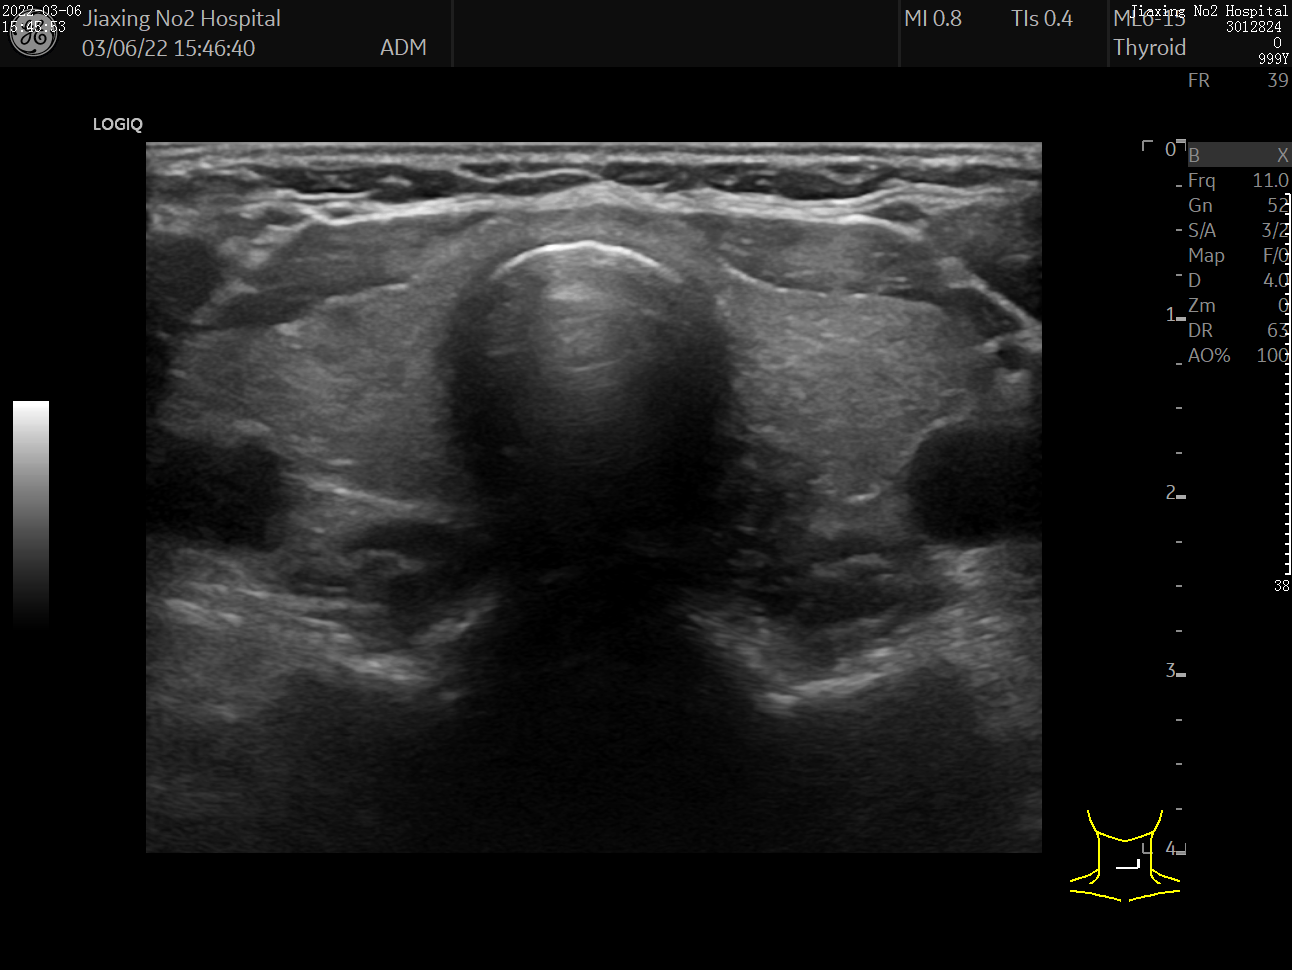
Ultrasound of the thyroid and neck.
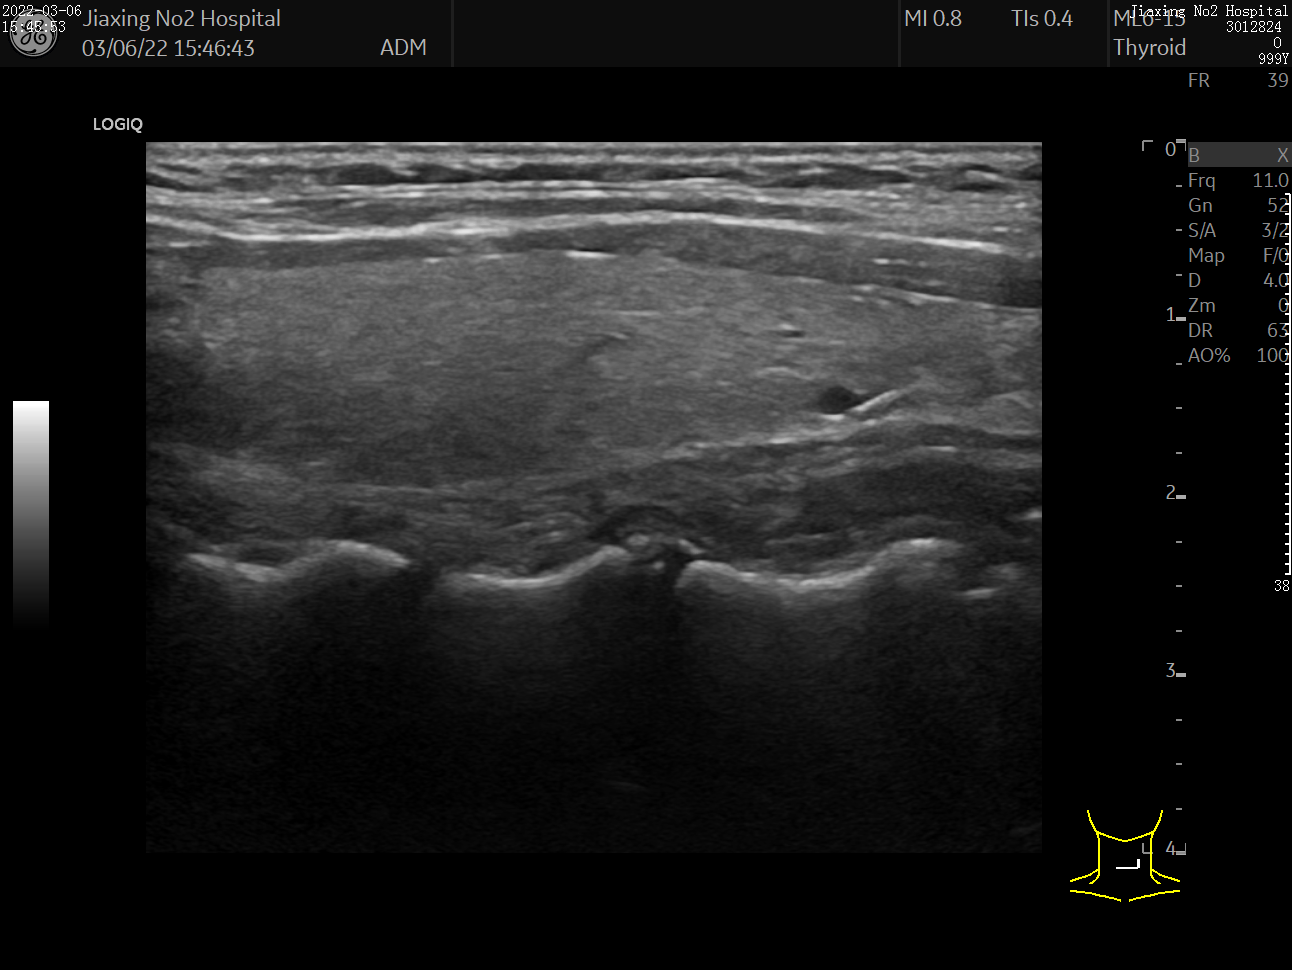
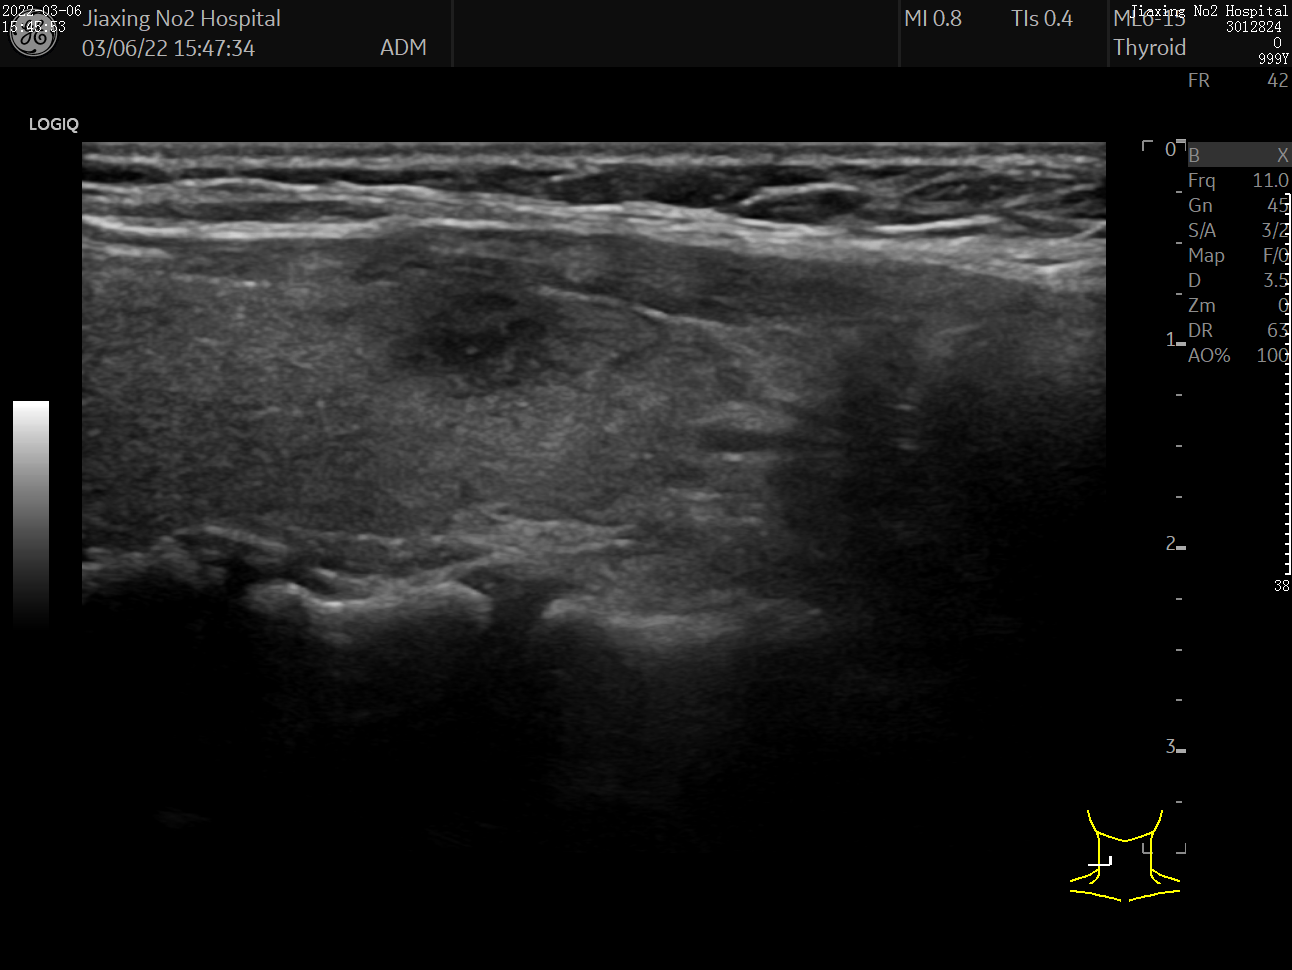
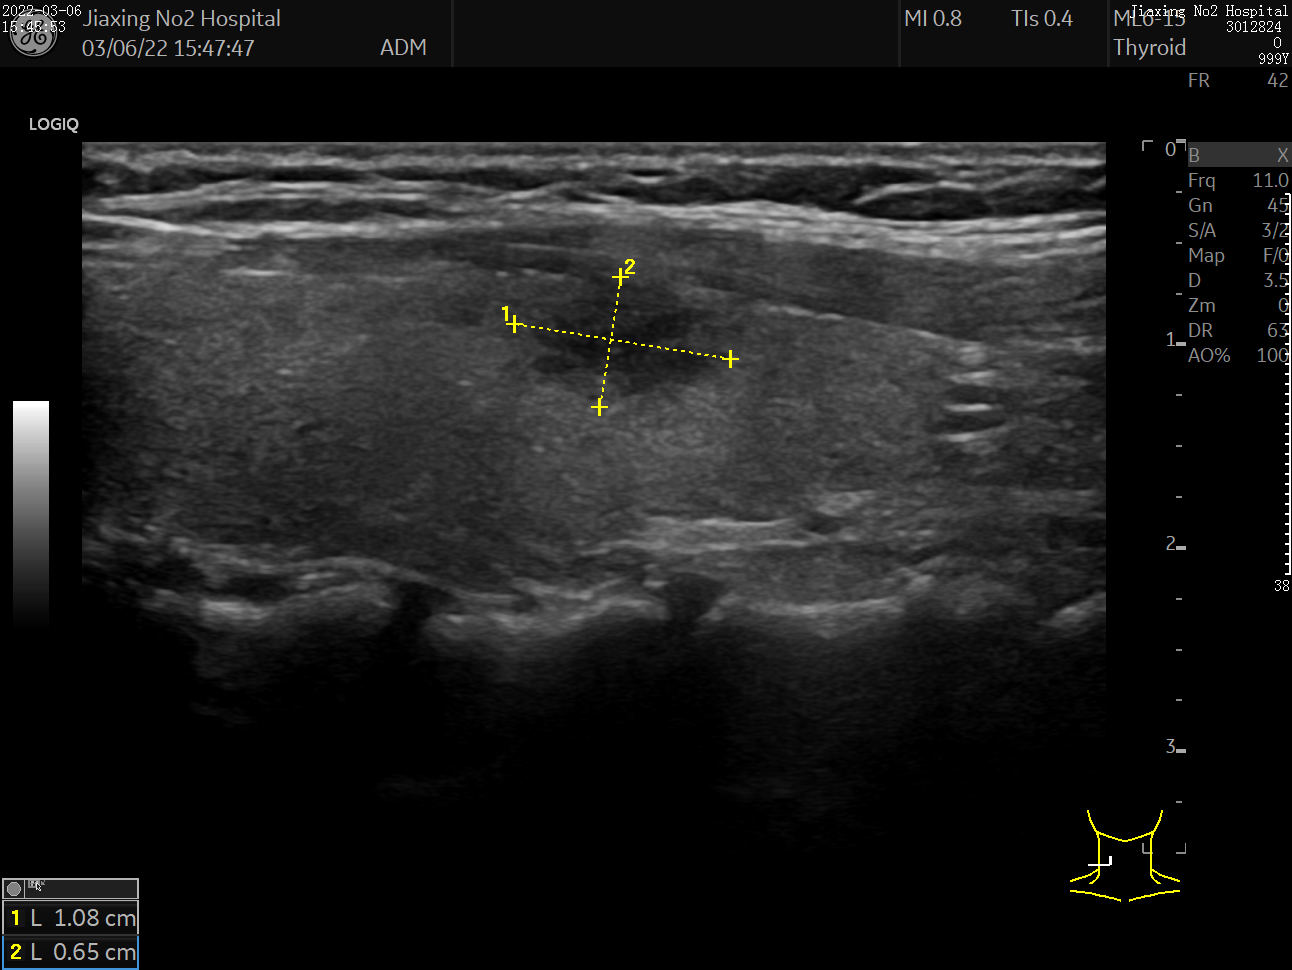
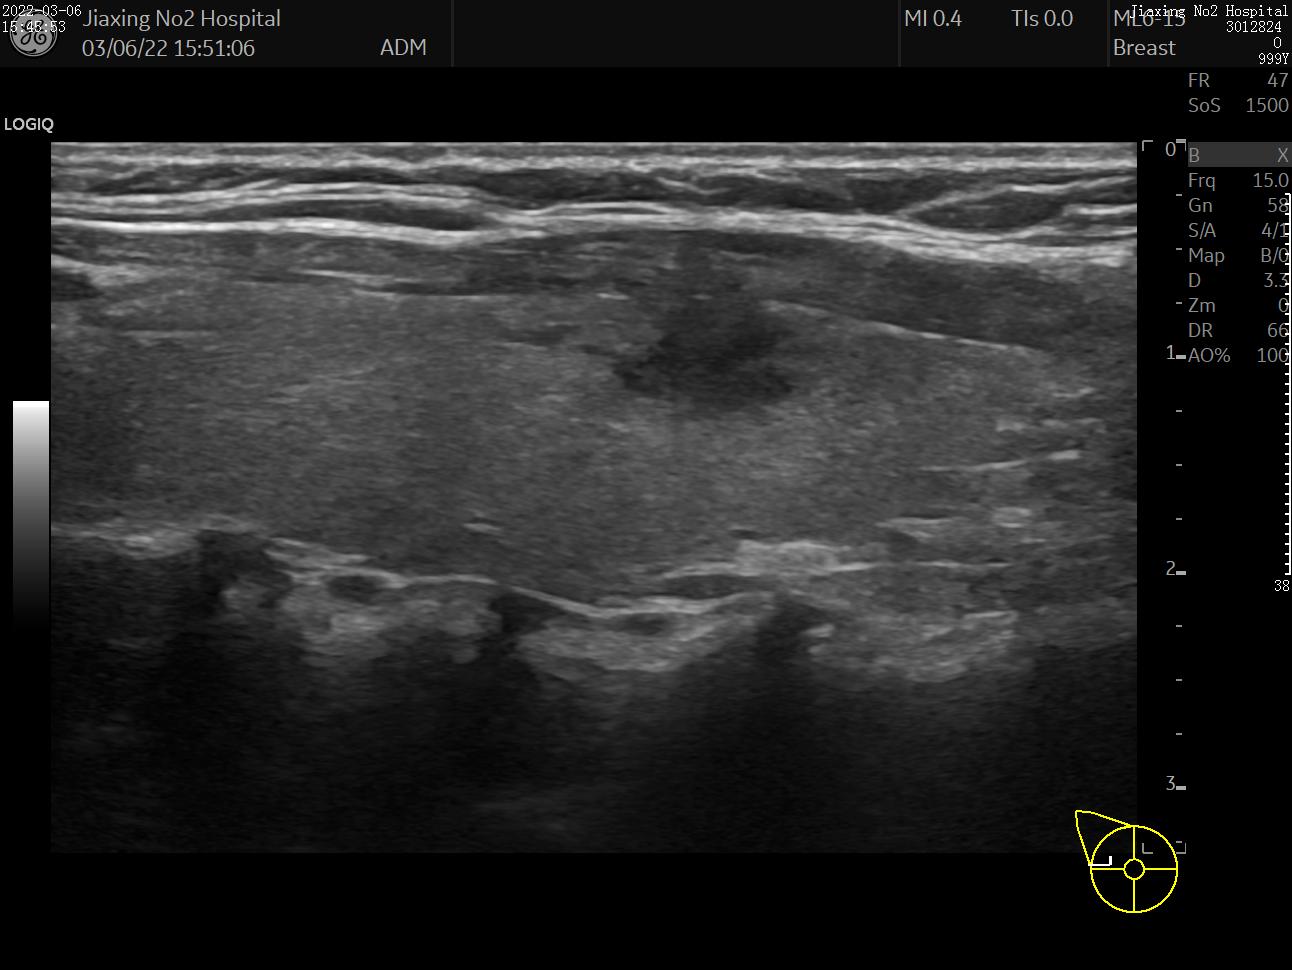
B-mode: all images. Transverse: image 1. Longitudinal: images 2, 3 and 4. Calipers are placed on image 4.
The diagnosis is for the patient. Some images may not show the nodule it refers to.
Final histological diagnosis after thyroidectomy: benign.